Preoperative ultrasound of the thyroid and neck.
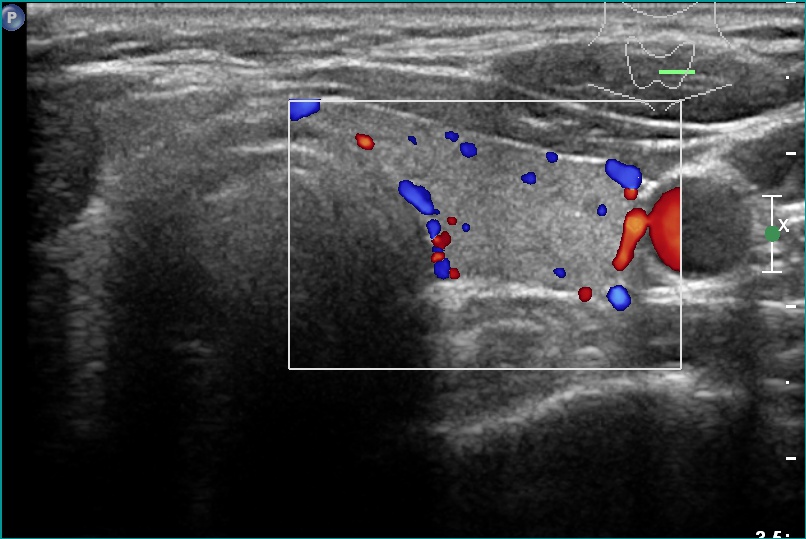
Image 1: Colour flow Doppler, transverse.
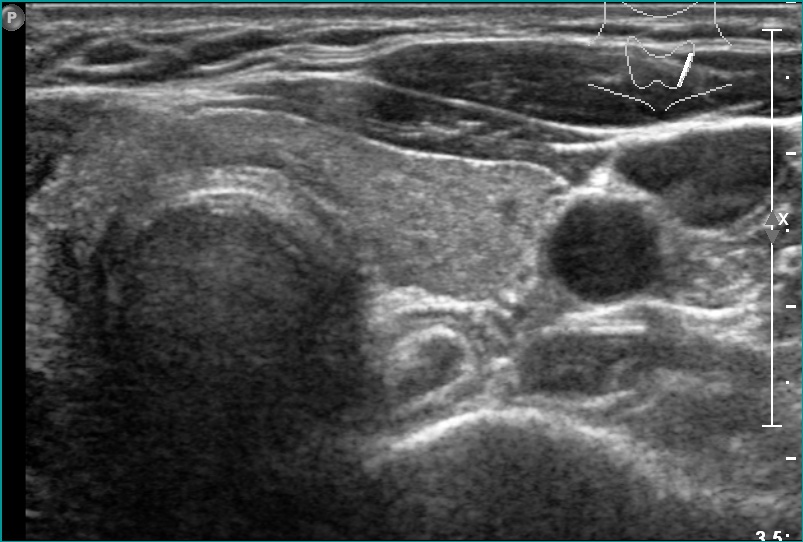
Image 2: Grey-scale, transverse.
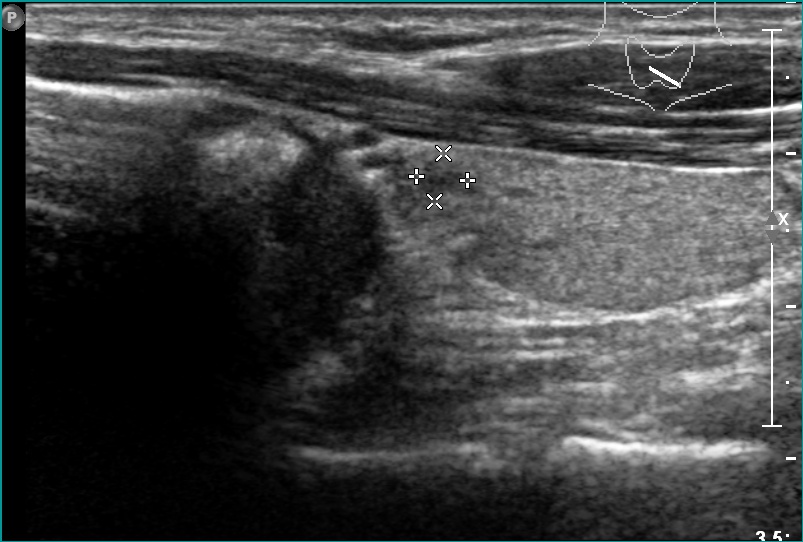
Image 3: Grey-scale, calipers placed.
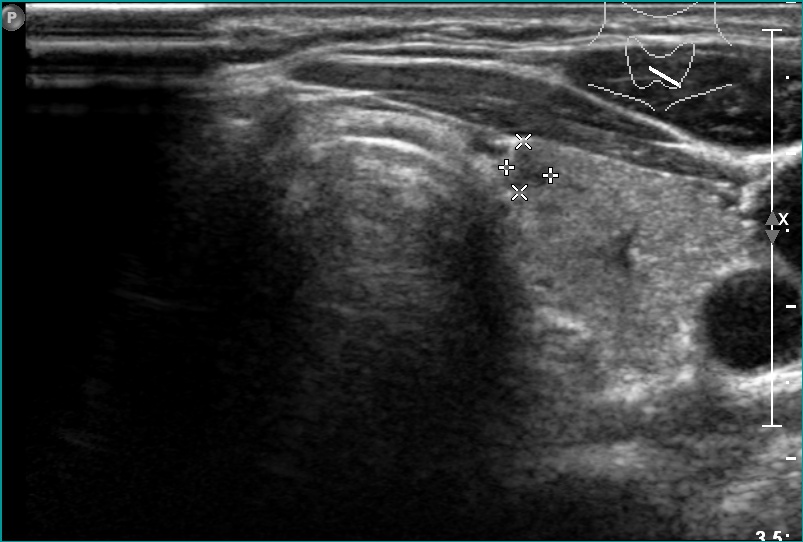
Image 4: Grey-scale, transverse, calipers placed.
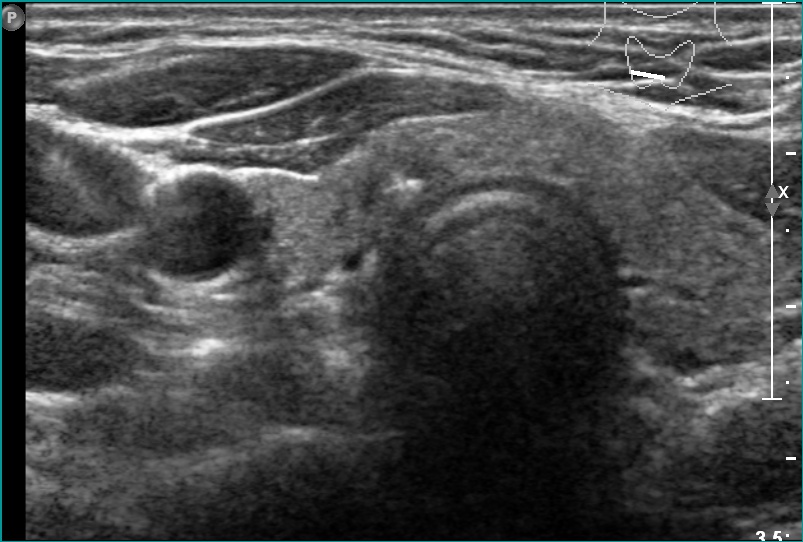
Image 5: Grey-scale, transverse.
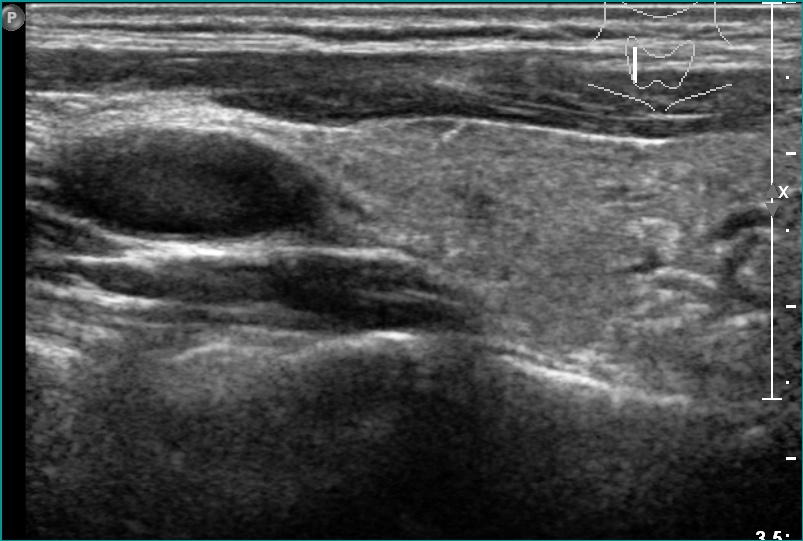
Image 6: Grey-scale, longitudinal.
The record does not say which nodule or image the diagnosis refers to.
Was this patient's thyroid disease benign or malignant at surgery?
The patient had thyroid surgery, and histology showed a malignant tumour.